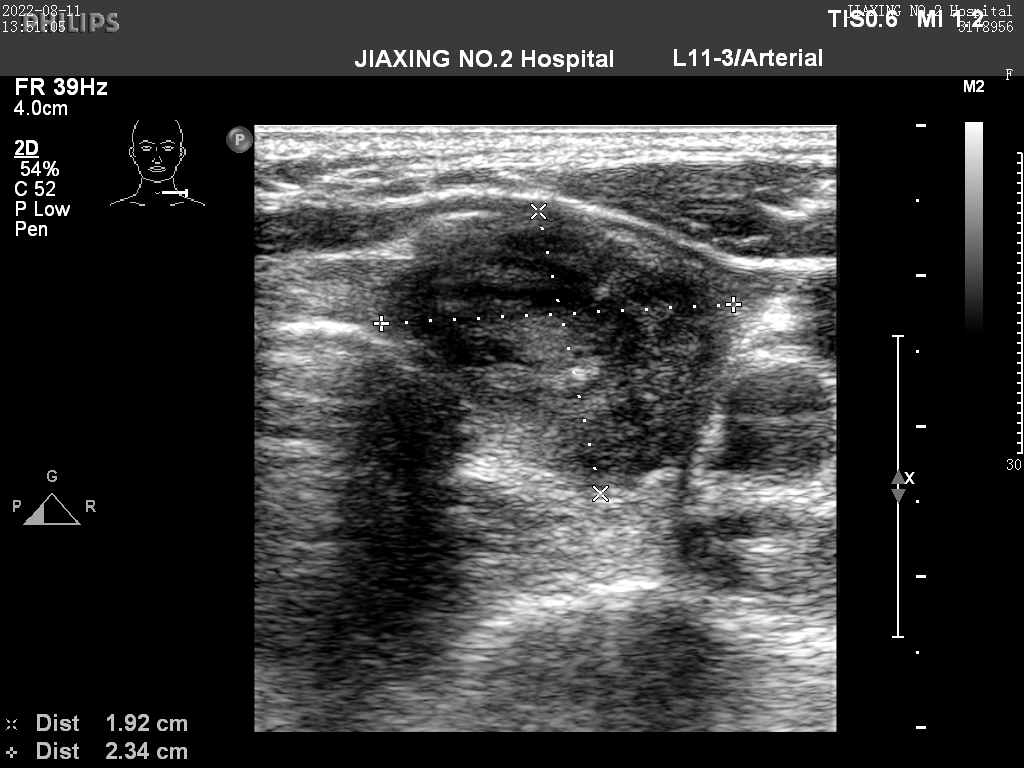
Thyroid and neck sonography.
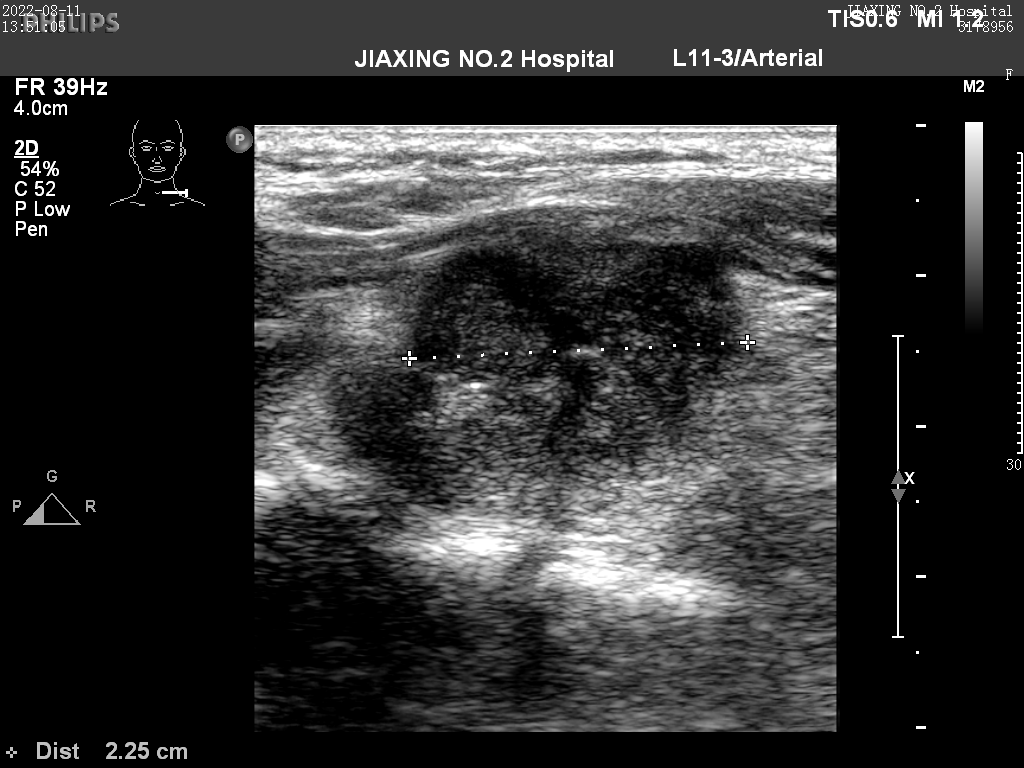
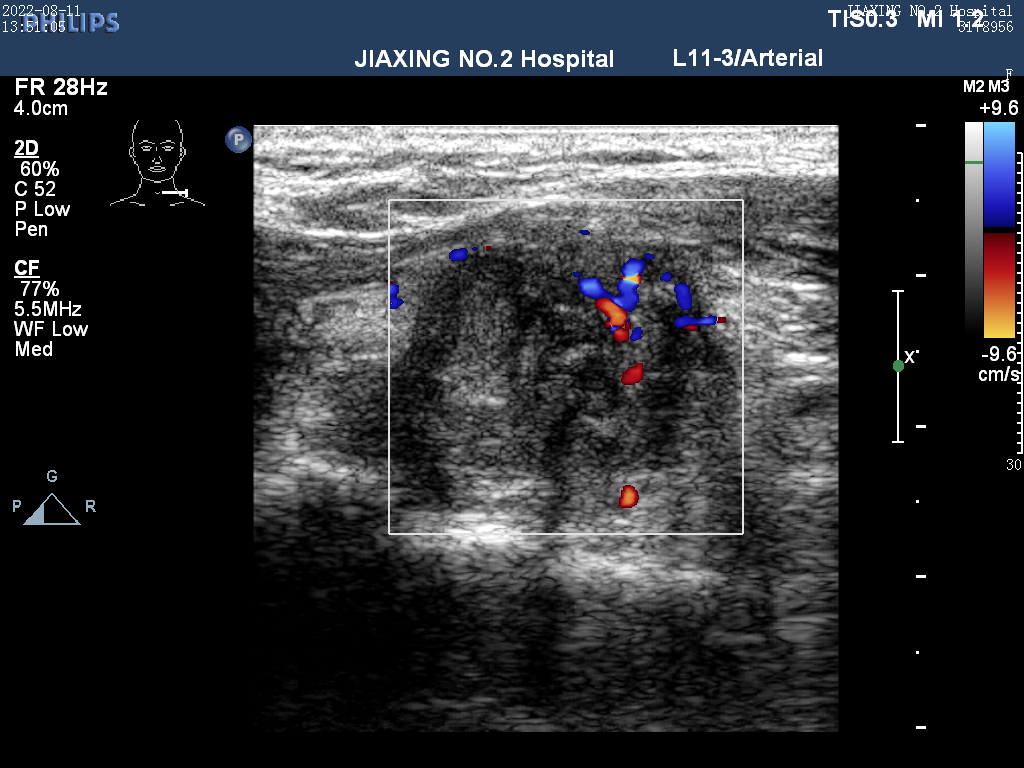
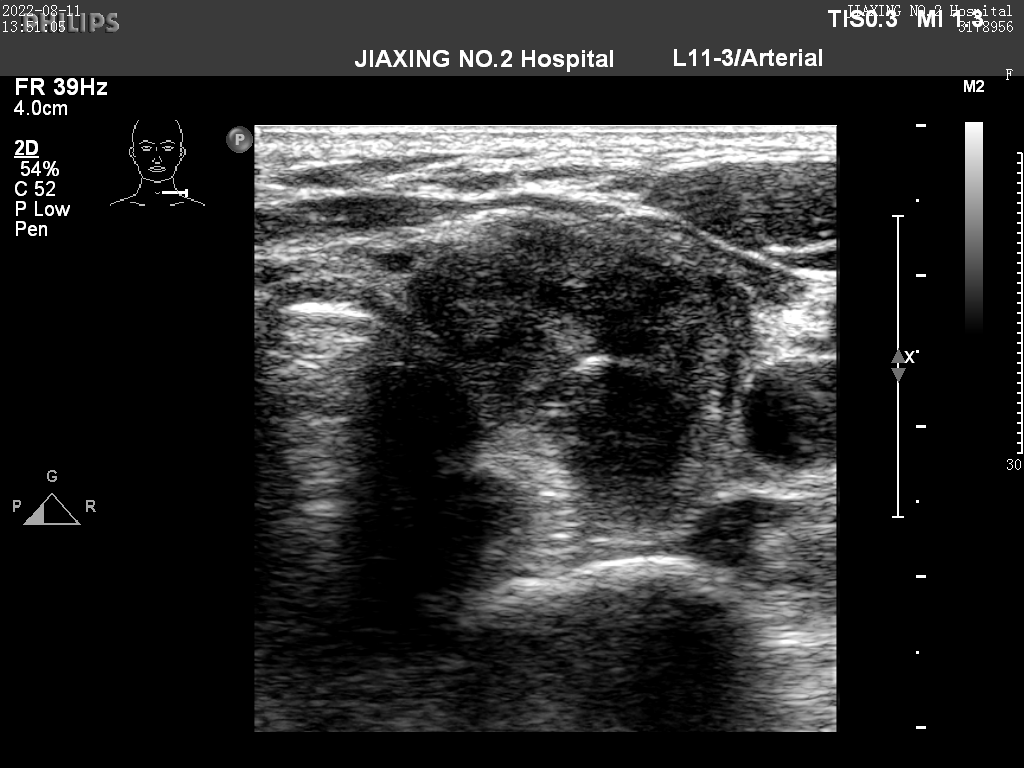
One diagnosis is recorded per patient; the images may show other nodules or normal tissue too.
{"images": [{"image": 1, "mode": "B-mode", "plane": null, "calipers": true}, {"image": 2, "mode": "B-mode", "plane": null, "calipers": true}, {"image": 3, "mode": "colour Doppler", "plane": null, "calipers": false}, {"image": 4, "mode": "B-mode", "plane": null, "calipers": false}], "surgical_pathology": "malignant"}